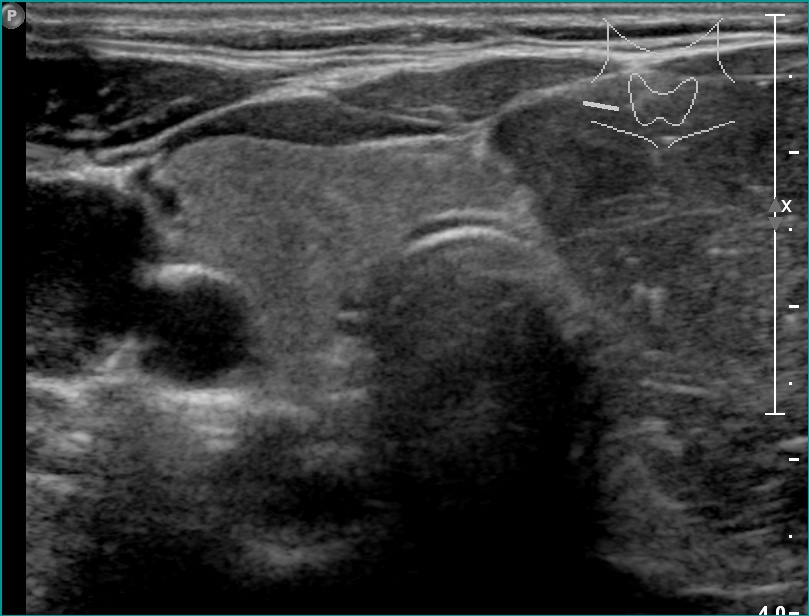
Neck ultrasound for thyroid disease.
Image 1: B-mode, transverse.
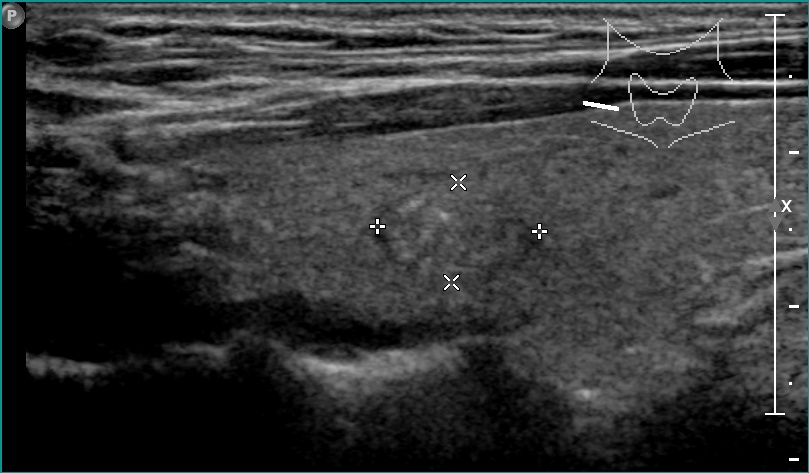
Image 2: B-mode, with calipers.
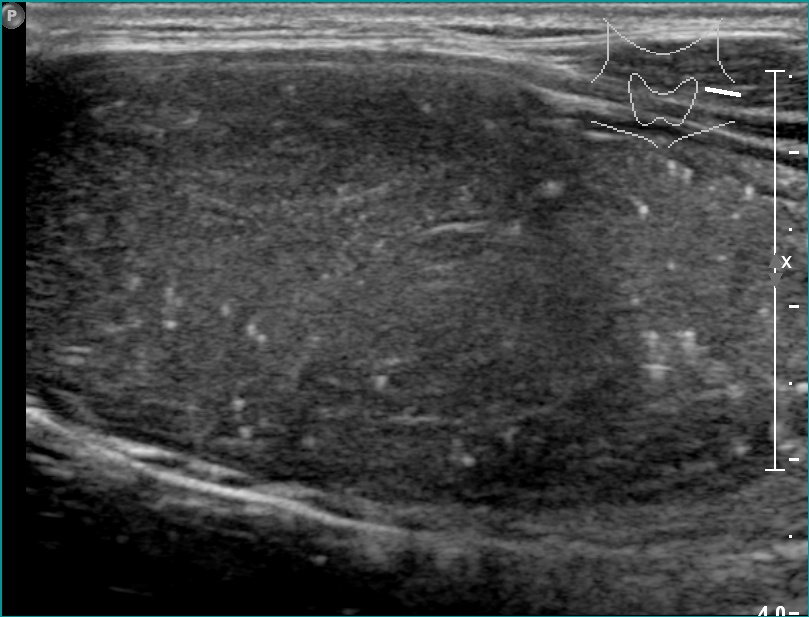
Image 3: B-mode.
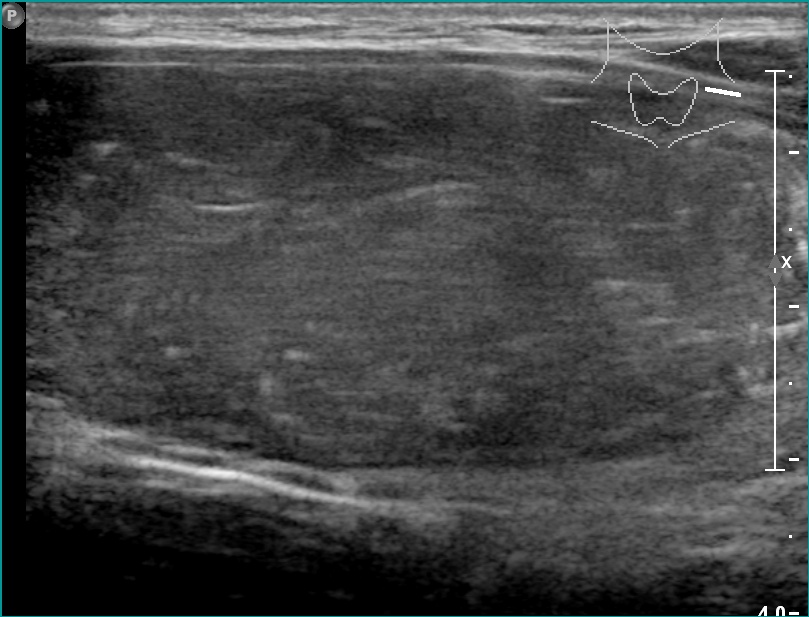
Image 4: B-mode.
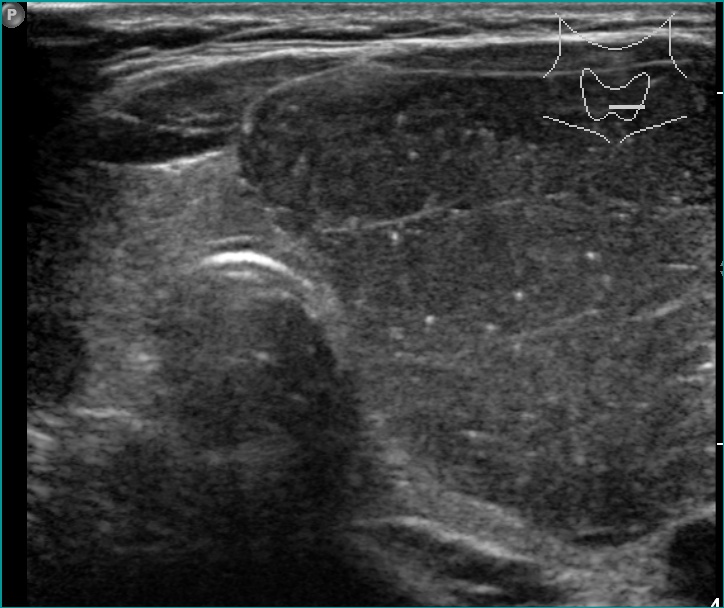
Image 5: B-mode, transverse.
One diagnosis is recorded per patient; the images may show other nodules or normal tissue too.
Histology (surgical specimen): benign.